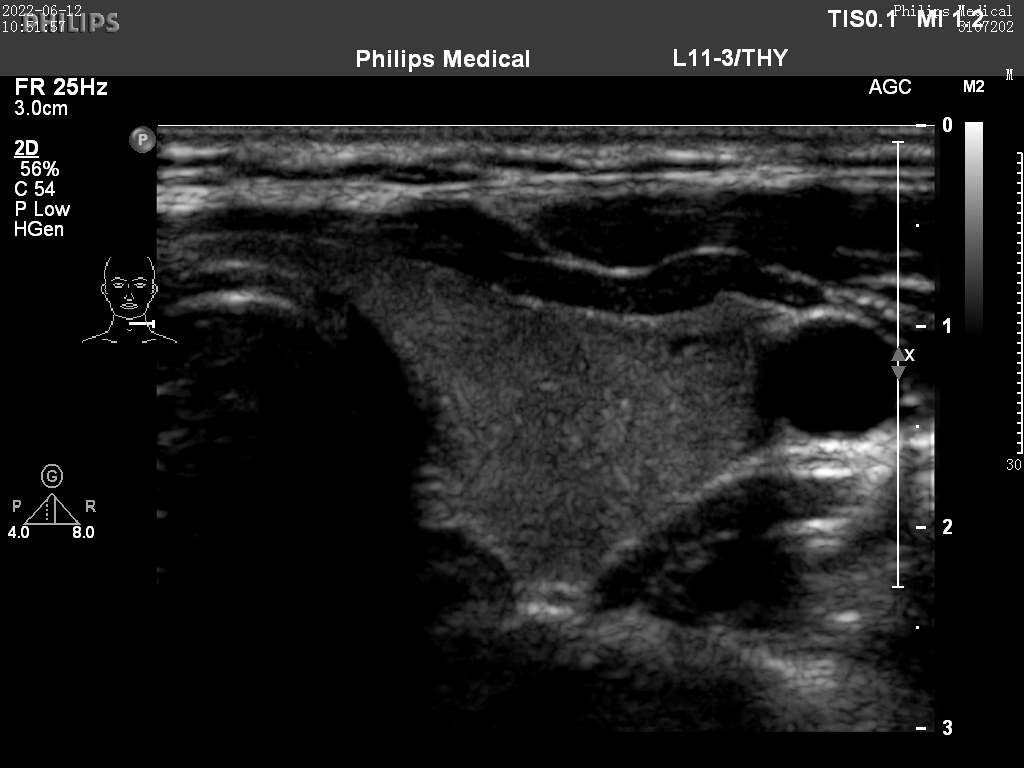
Ultrasound of the thyroid and neck.
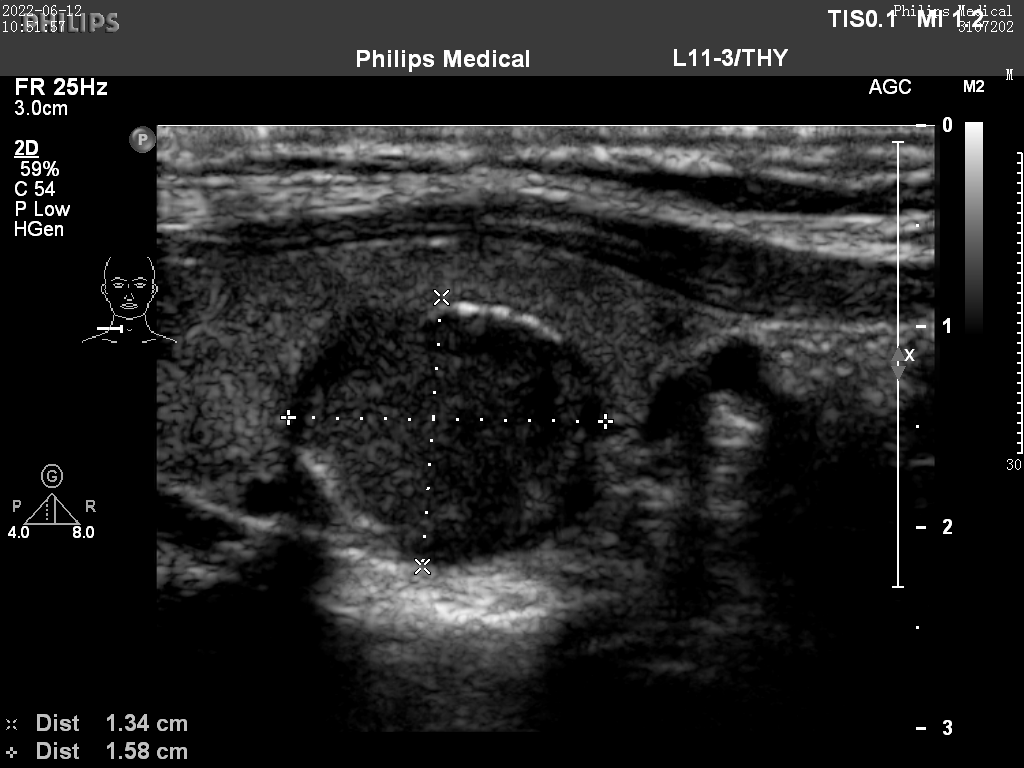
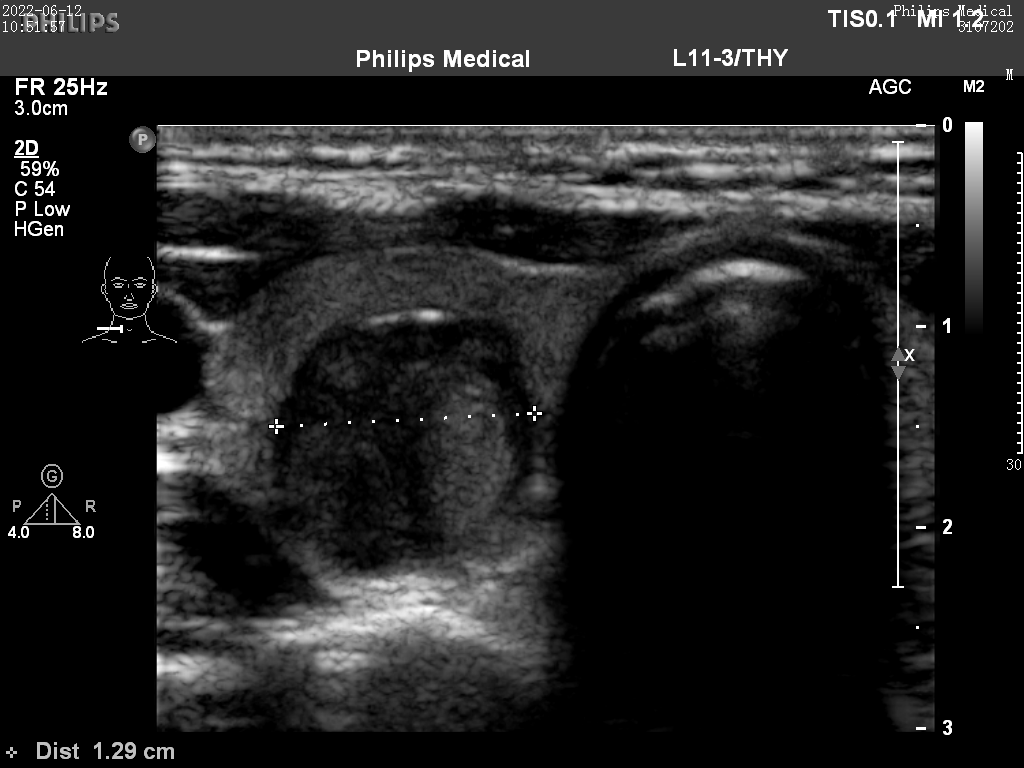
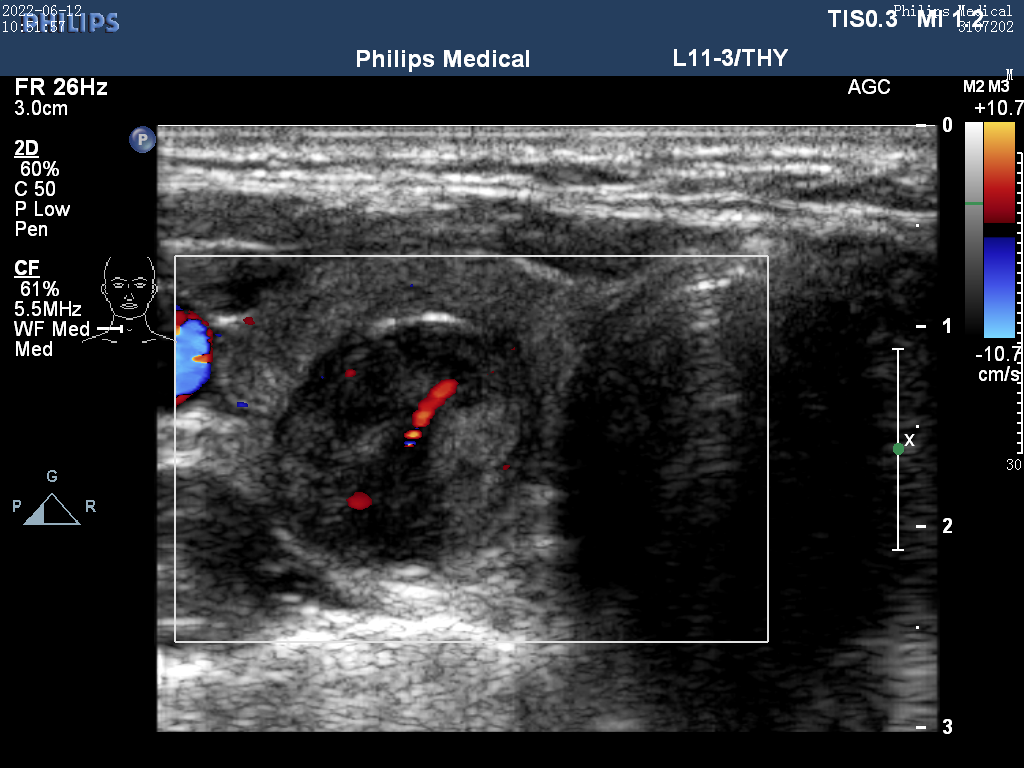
B-mode: images 1, 2 and 3. Colour Doppler: image 4. Transverse: image 1. Calipers are placed on images 2 and 3.
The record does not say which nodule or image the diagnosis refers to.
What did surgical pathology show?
Surgical histology: benign.